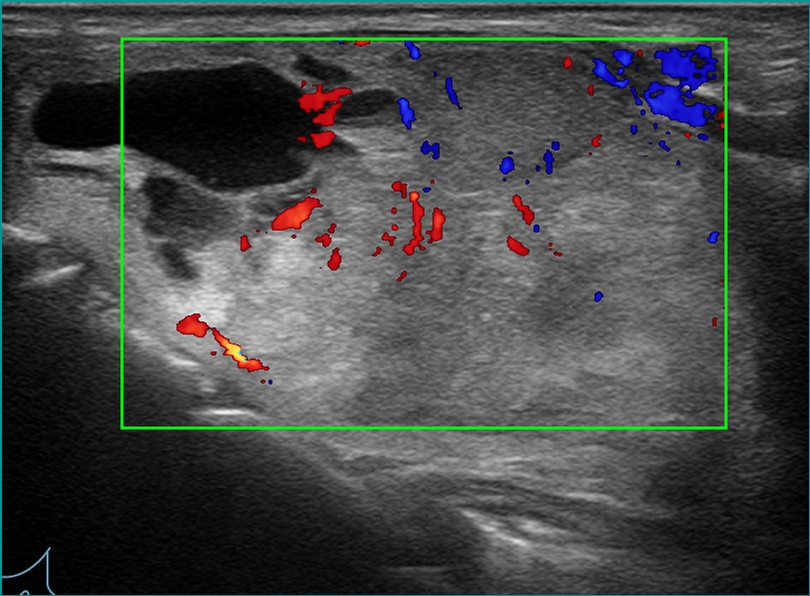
Neck ultrasound for thyroid disease.
Image 1: Colour flow Doppler, longitudinal.
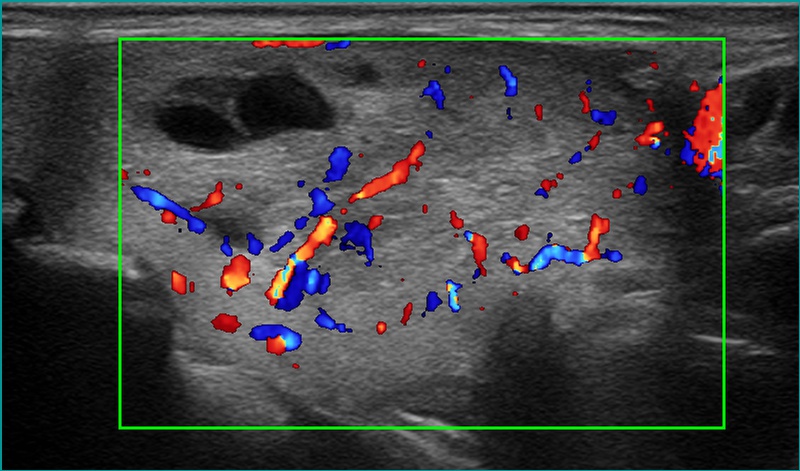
Image 2: Colour flow Doppler.
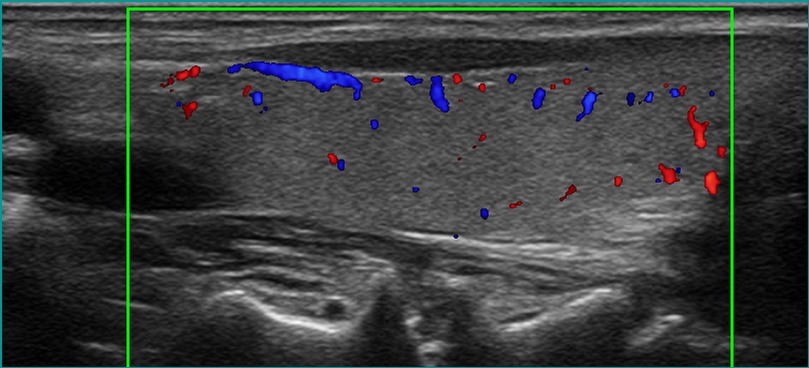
Image 3: Colour flow Doppler, longitudinal.
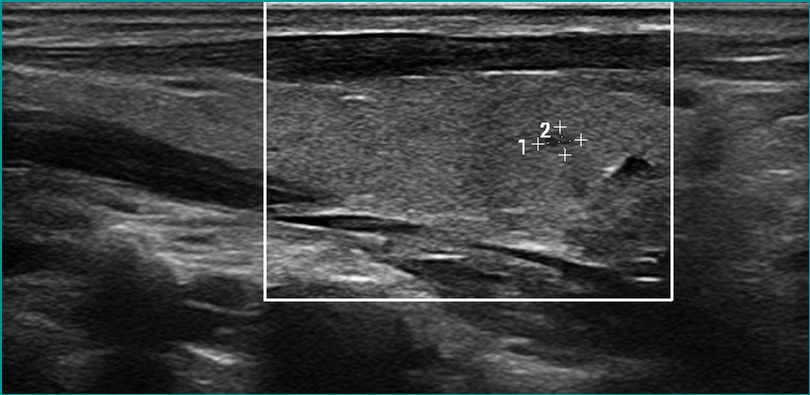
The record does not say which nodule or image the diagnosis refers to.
Postoperative pathology: benign.